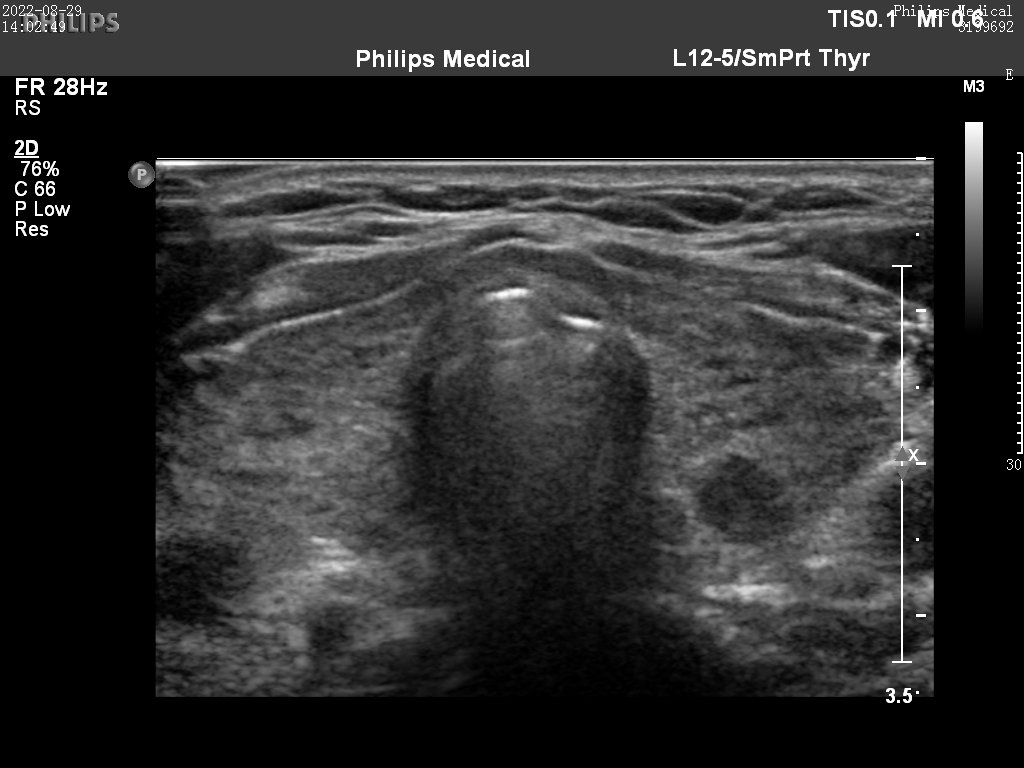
Ultrasound of the thyroid and neck.
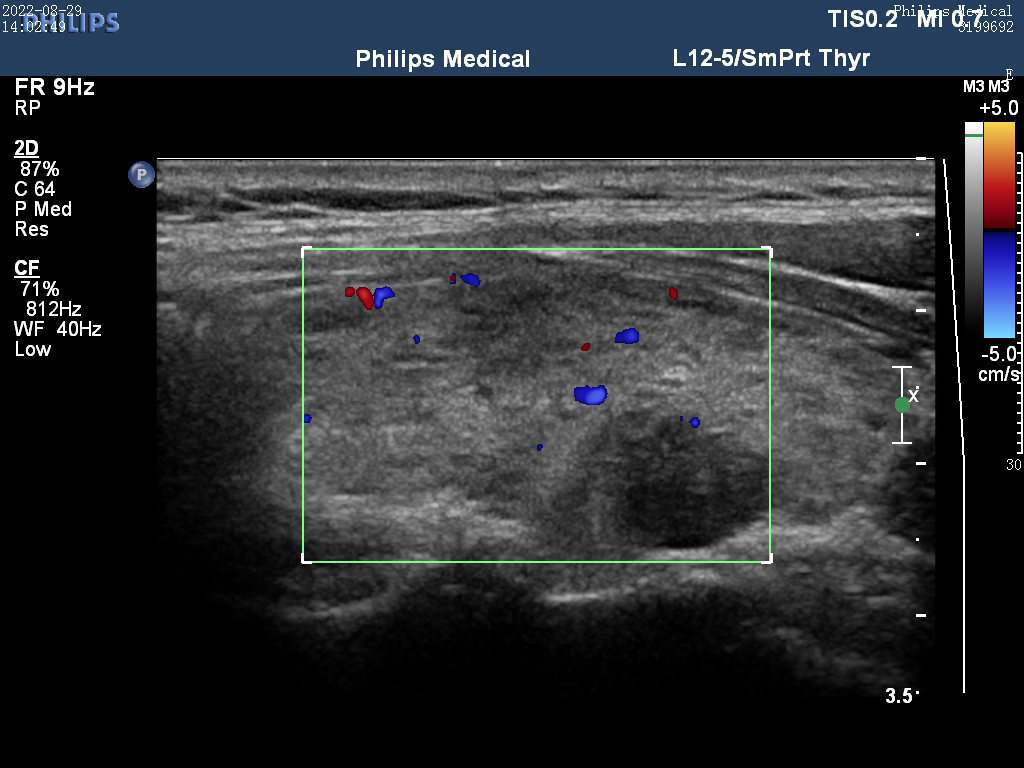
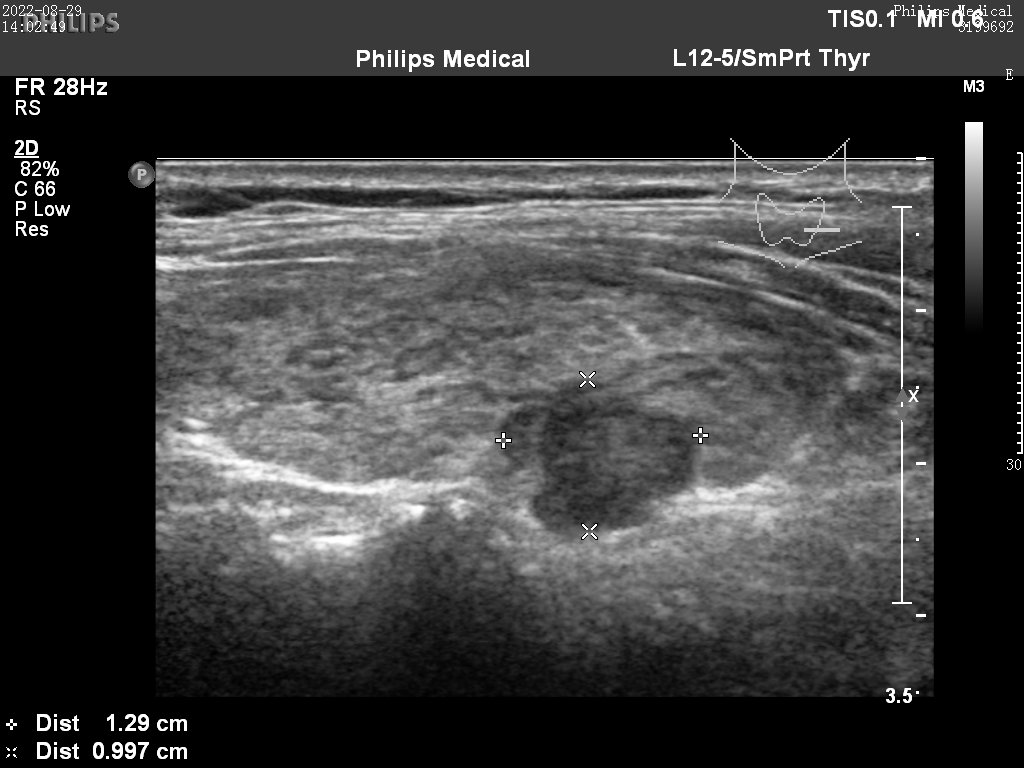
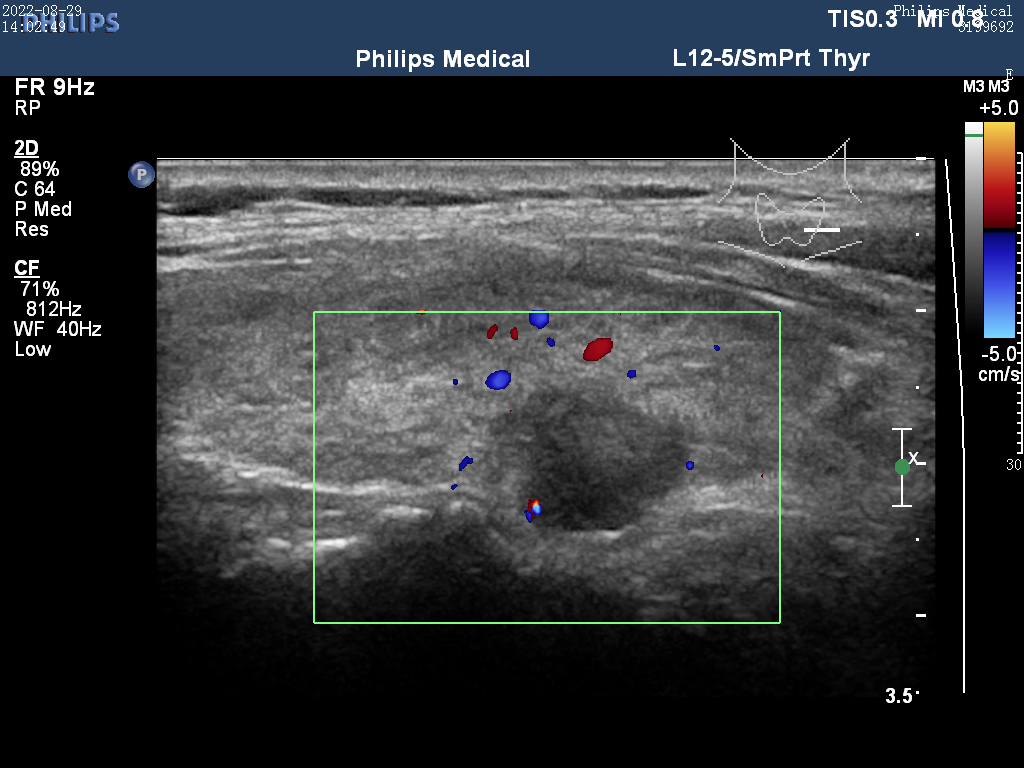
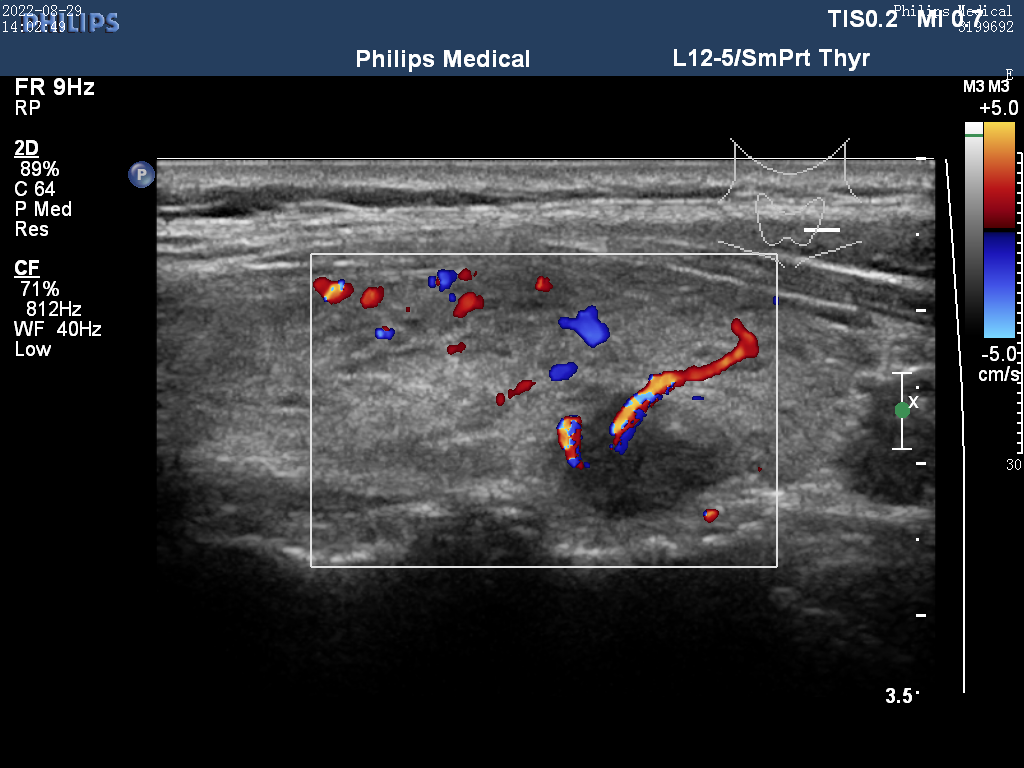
B-mode: images 1 and 3. Colour flow Doppler: images 2, 4 and 5. Transverse: images 1, 4 and 5. Calipers are placed on image 3.
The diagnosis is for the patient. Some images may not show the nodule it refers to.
Pathology after thyroid surgery: malignant.